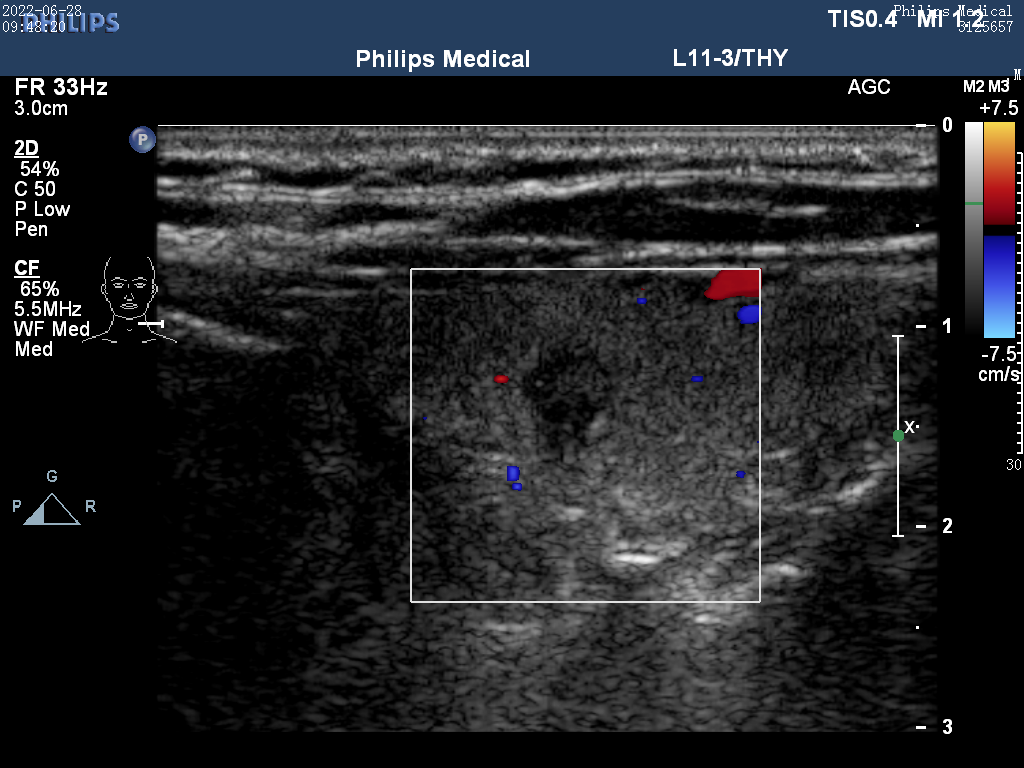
Neck ultrasound for thyroid disease.
Image 1: Colour flow Doppler.
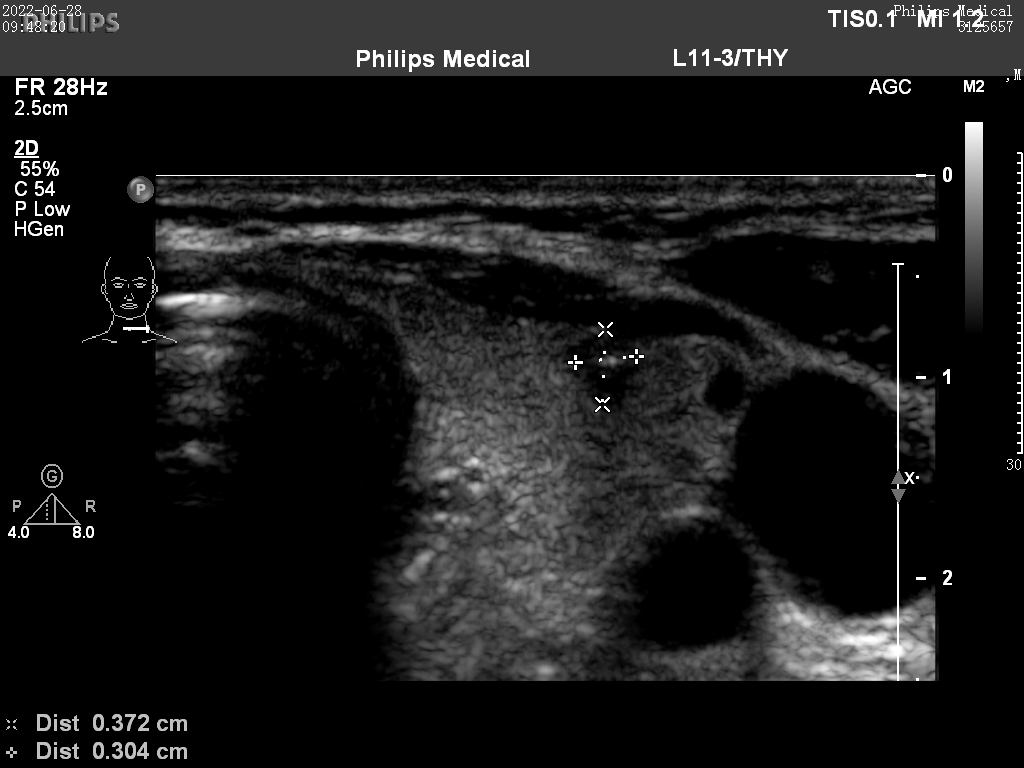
Image 2: B-mode, transverse, with calipers.
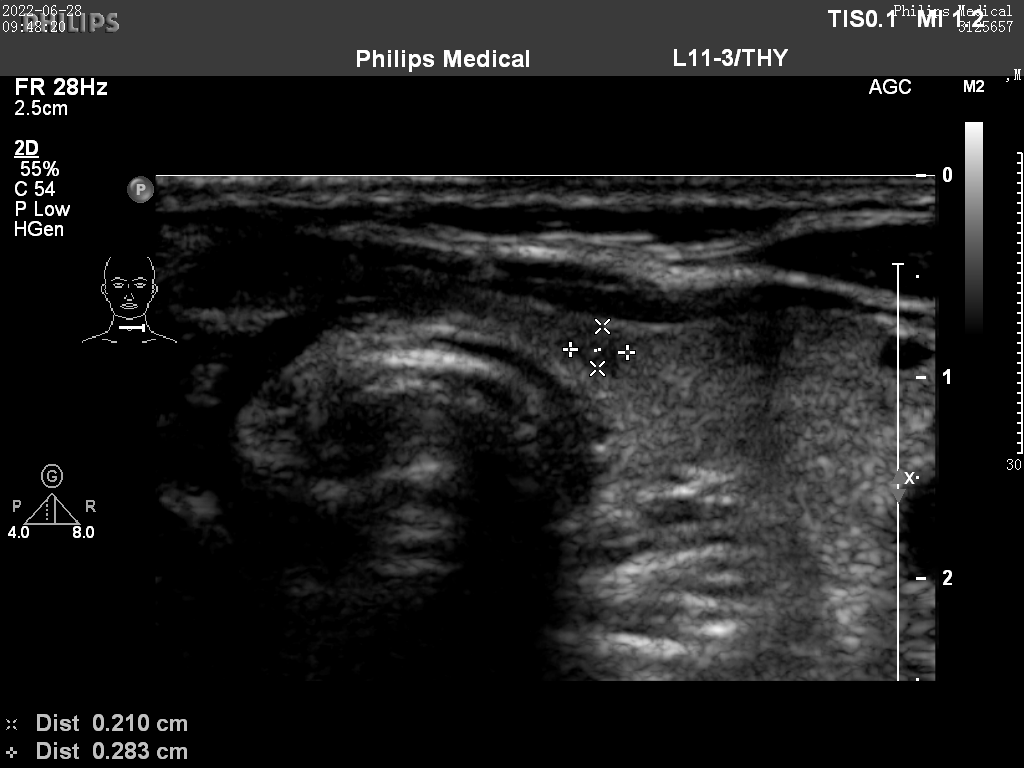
Image 3: B-mode, transverse, with calipers.
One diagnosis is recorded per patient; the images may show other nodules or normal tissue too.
Final histological diagnosis after thyroidectomy: malignant.